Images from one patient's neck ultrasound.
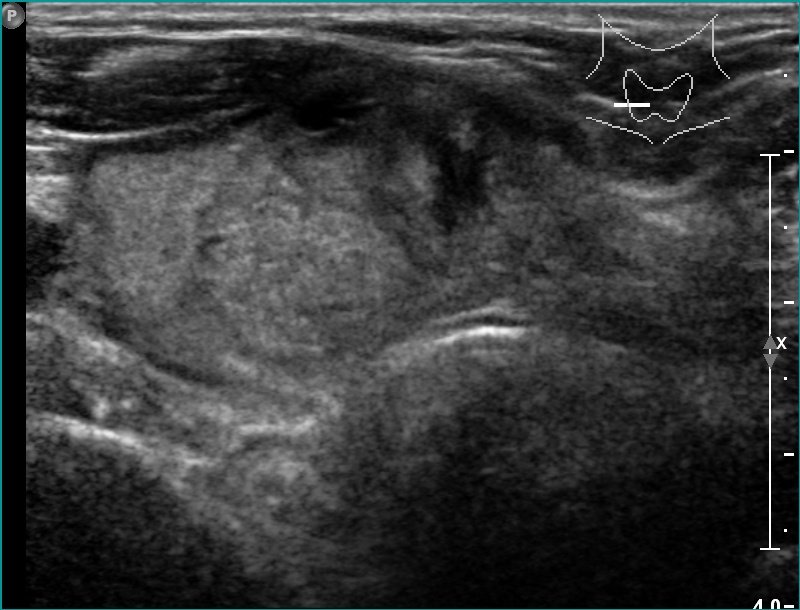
Image 1: Grey-scale, transverse.
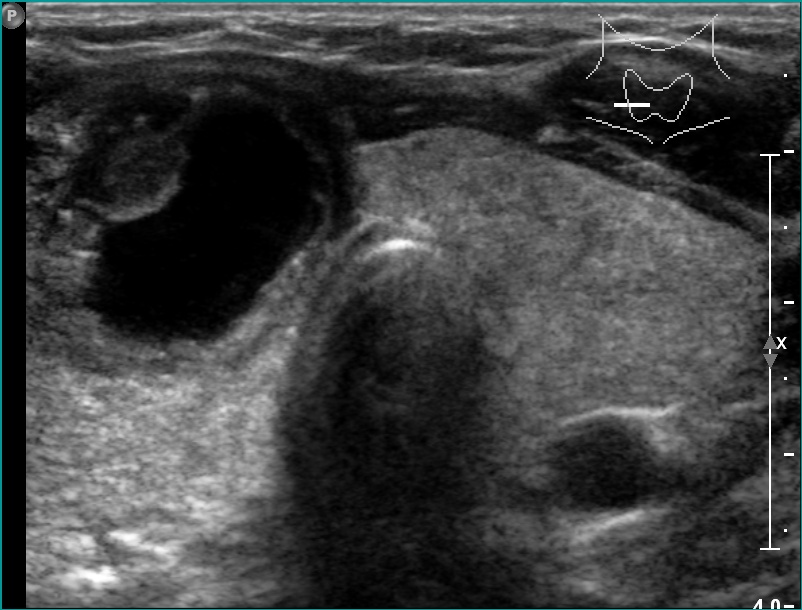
Image 2: Grey-scale, transverse.
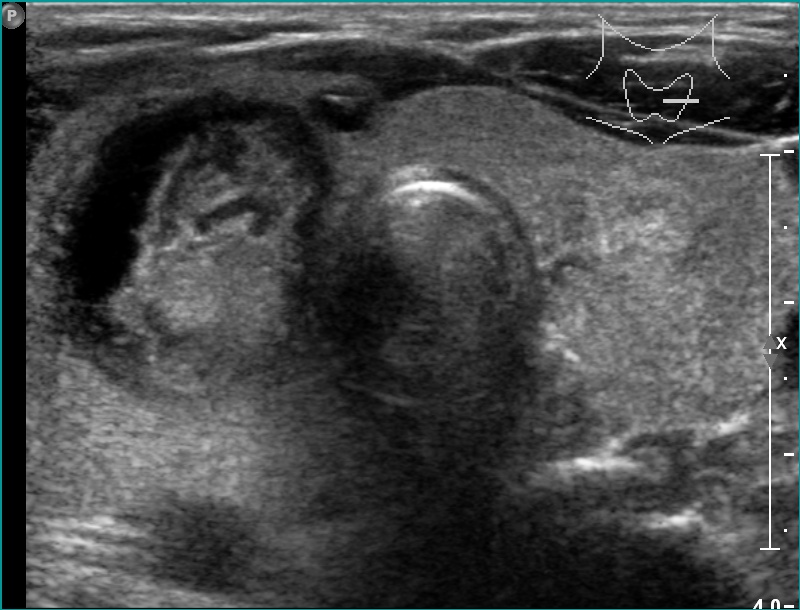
Image 3: Grey-scale, transverse.
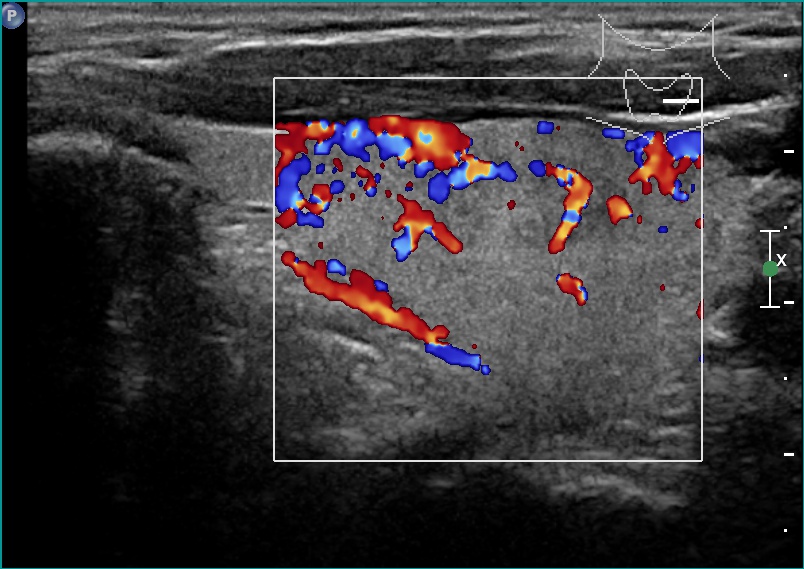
Image 4: Colour Doppler, transverse.
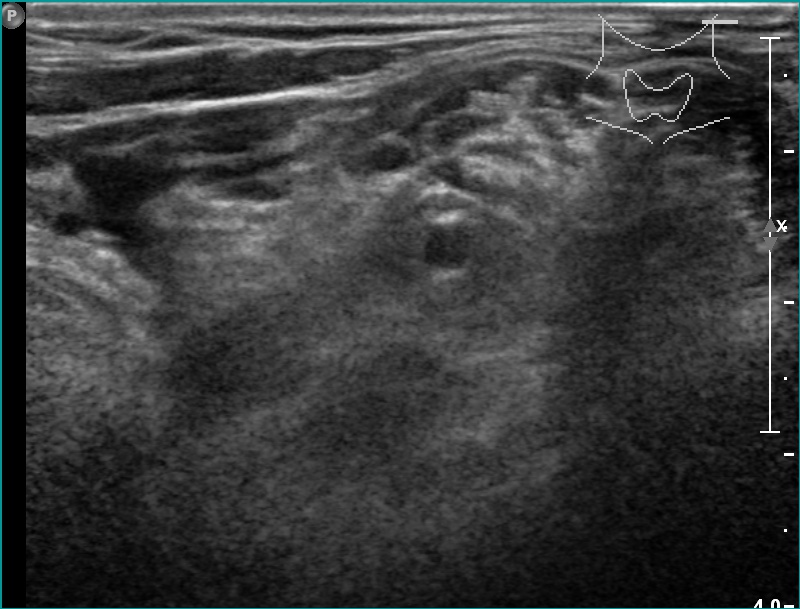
Image 5: Grey-scale.
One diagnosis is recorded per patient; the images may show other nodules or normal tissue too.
The patient had thyroid surgery, and histology showed benign disease.